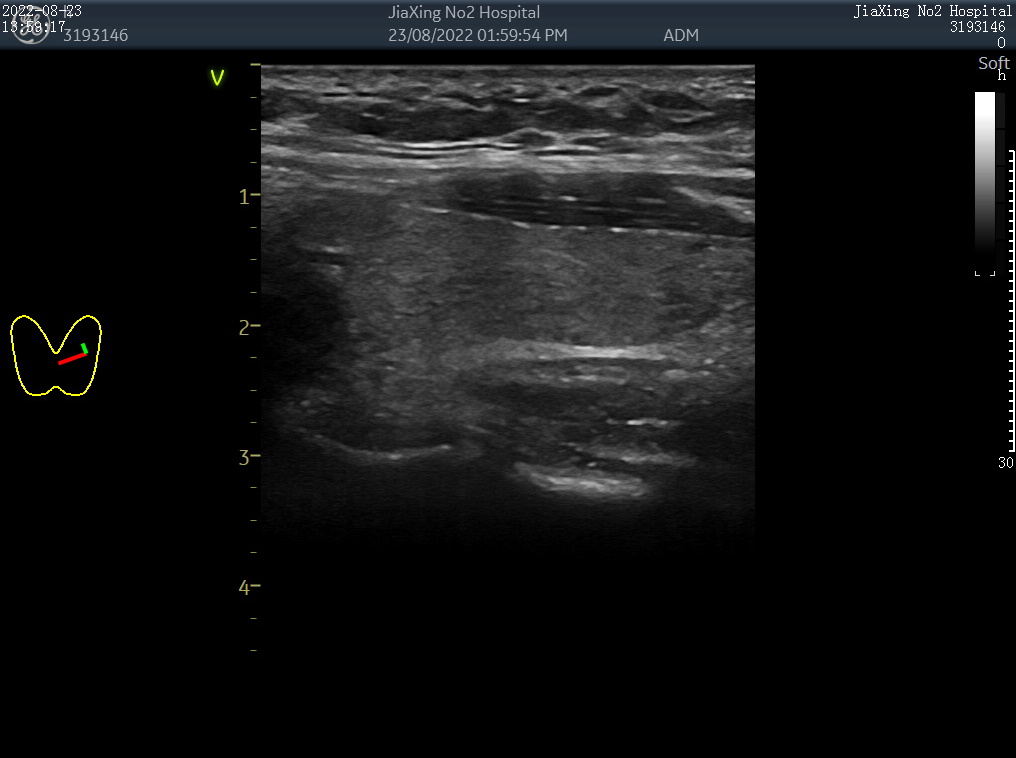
Neck ultrasound for thyroid disease.
Image 1: B-mode.
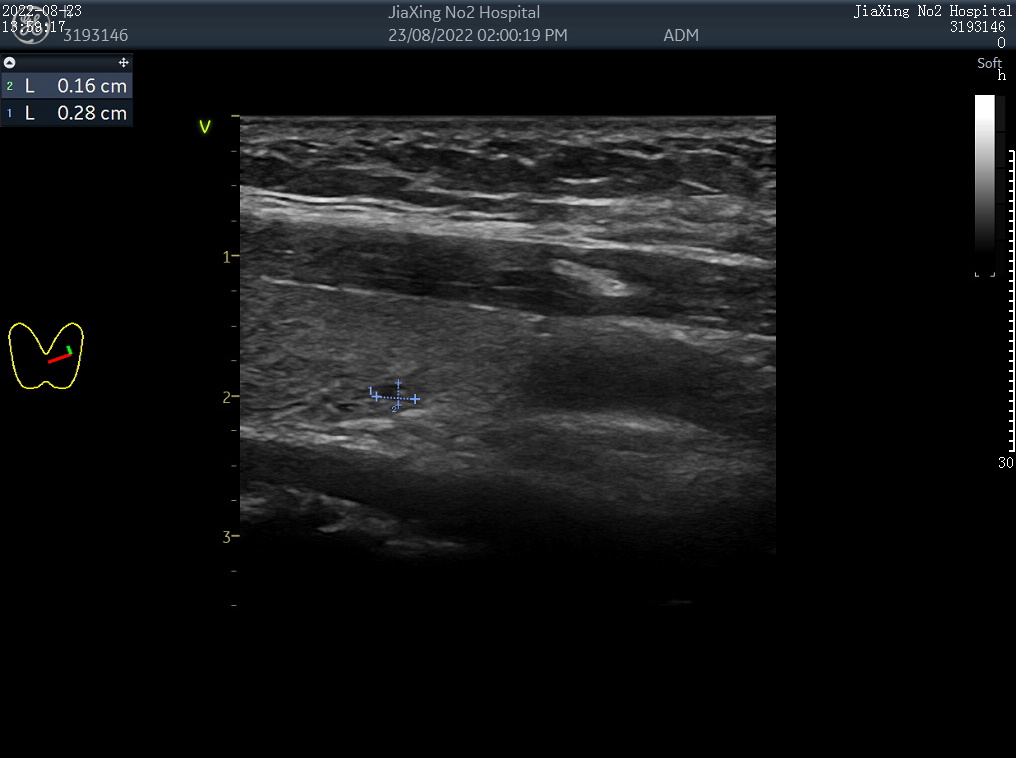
Image 2: B-mode, longitudinal, with calipers.
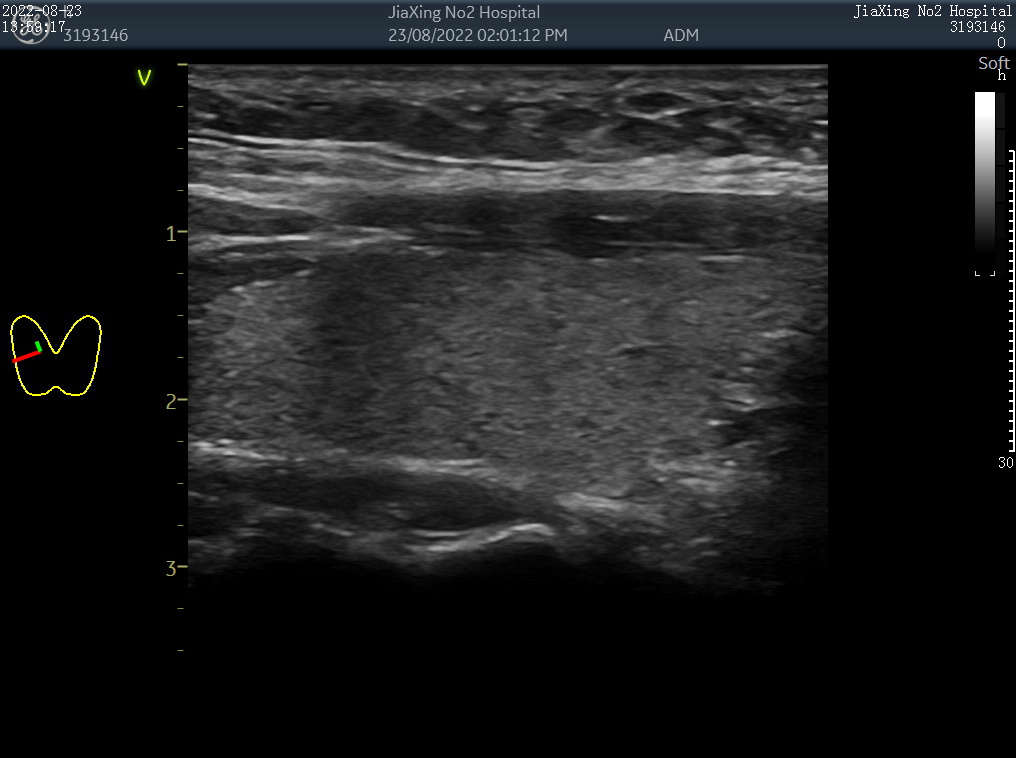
Image 3: B-mode.
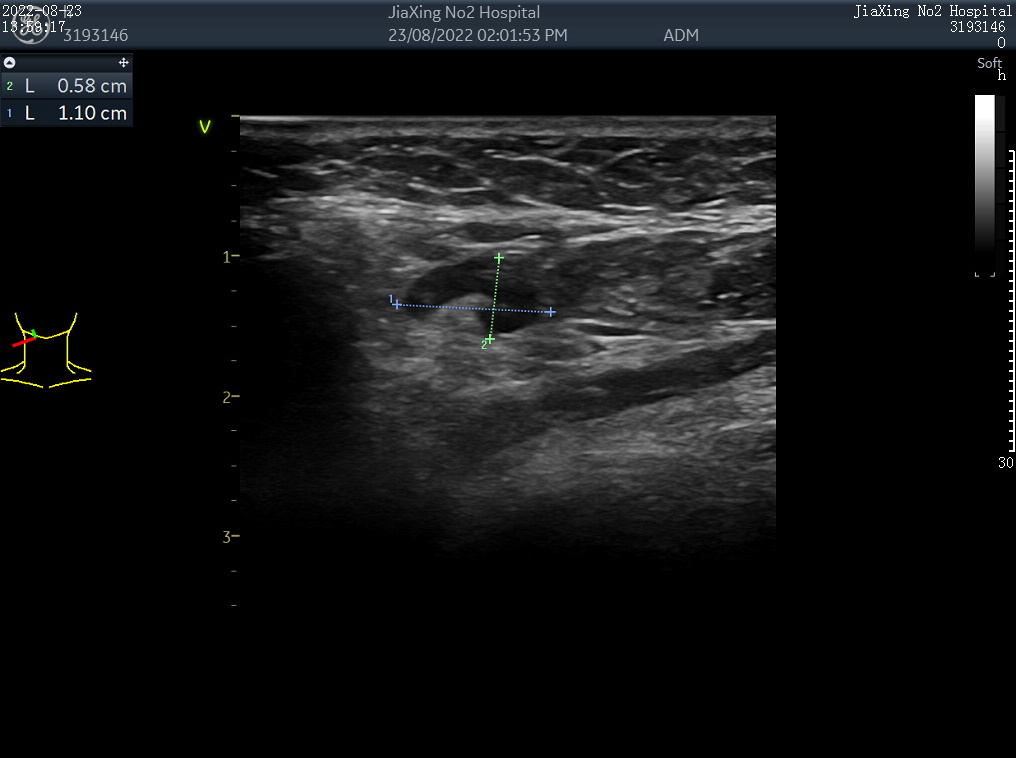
Image 4: B-mode, with calipers.
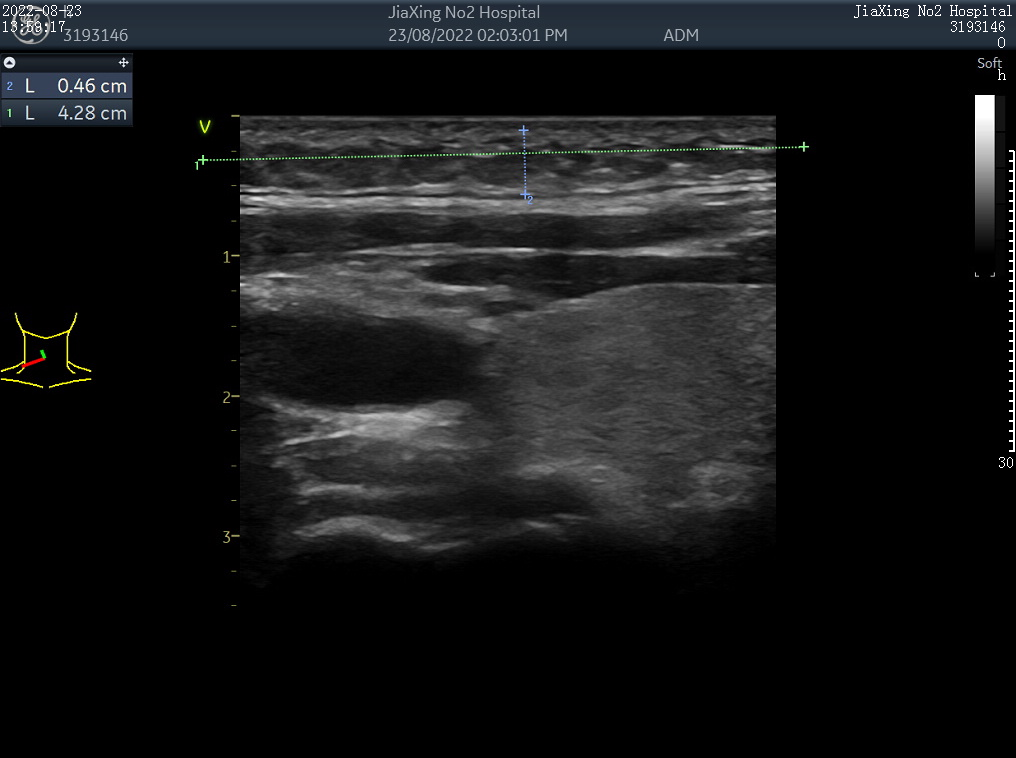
Image 5: B-mode, with calipers.
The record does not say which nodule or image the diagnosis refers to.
Postoperative pathology: malignant.